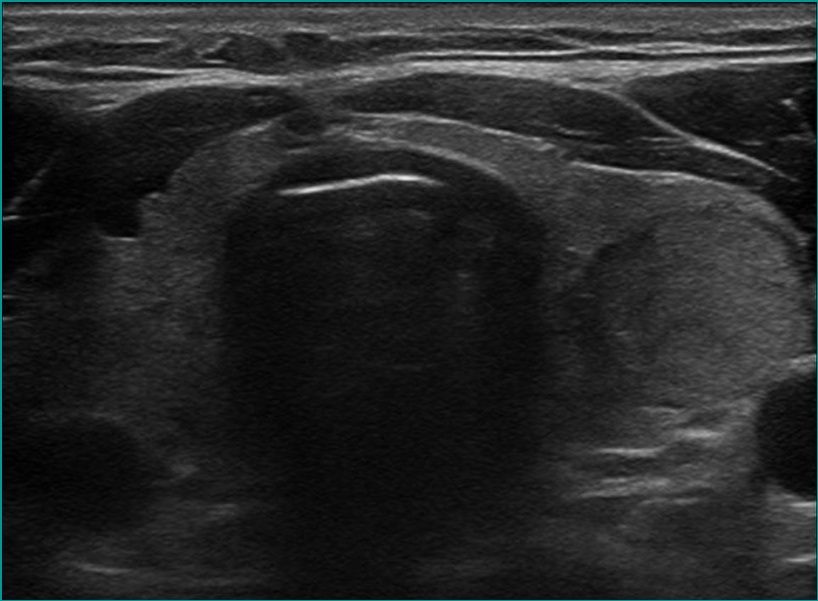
Thyroid sonography.
Image 1: B-mode, transverse.
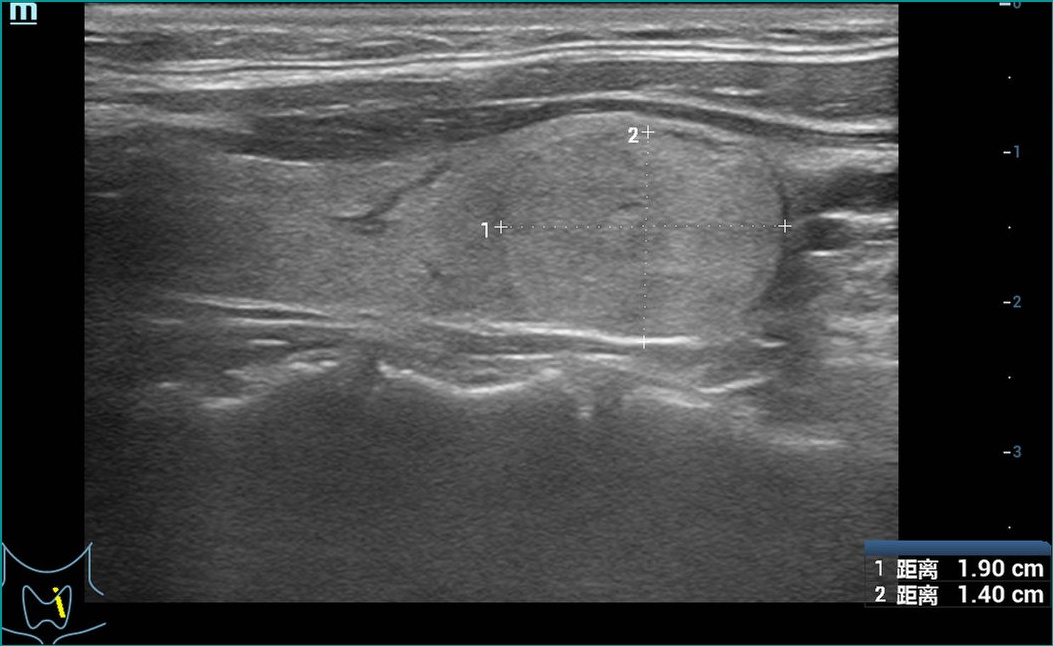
Image 2: B-mode, longitudinal, calipers placed.
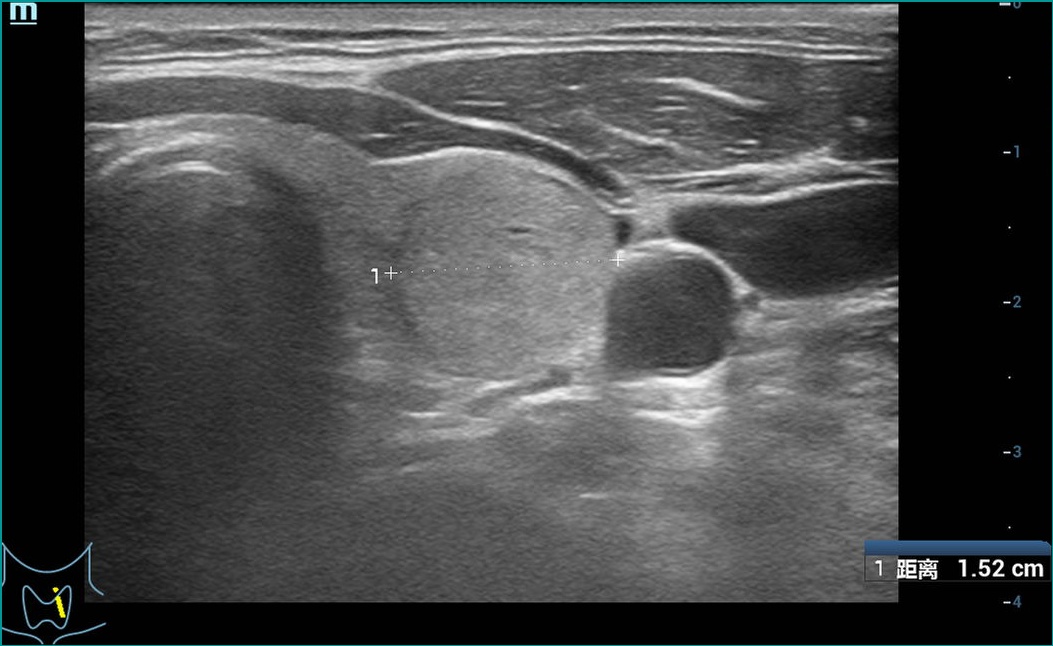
Image 3: B-mode, calipers placed.
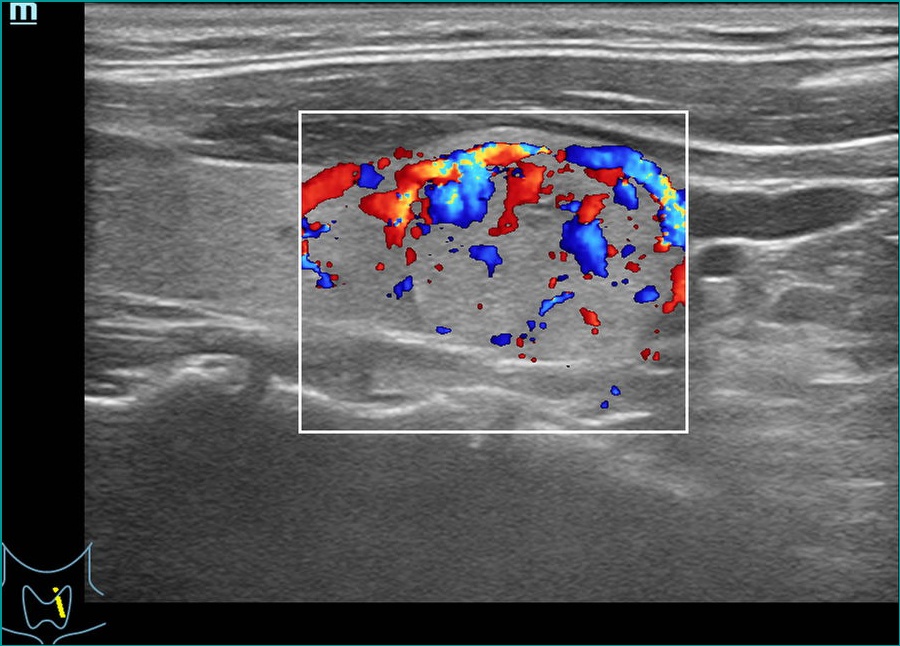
Image 4: Colour flow Doppler, longitudinal.
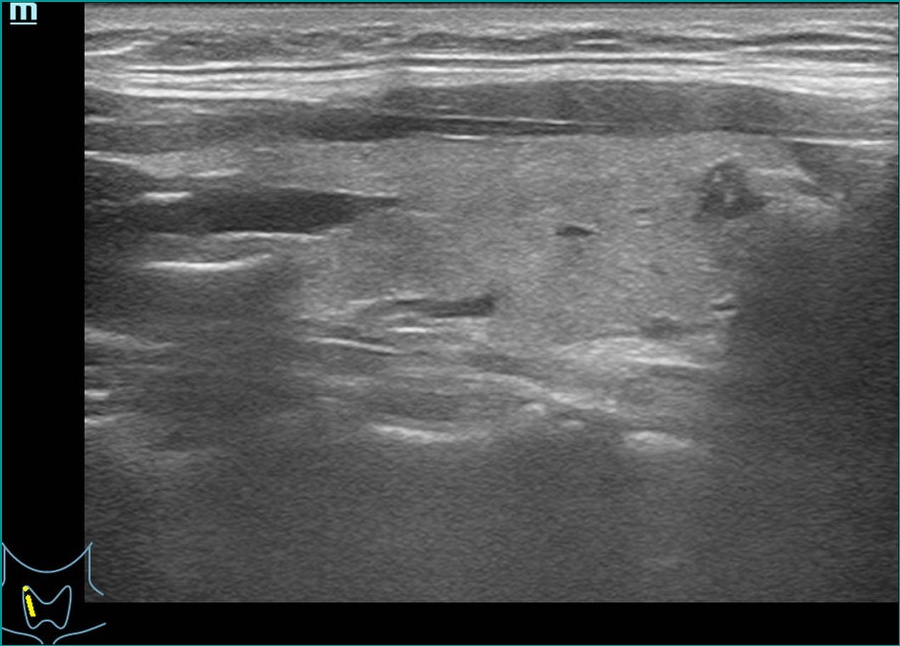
Image 5: B-mode, longitudinal.
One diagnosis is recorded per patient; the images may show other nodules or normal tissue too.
Surgical histology: malignant.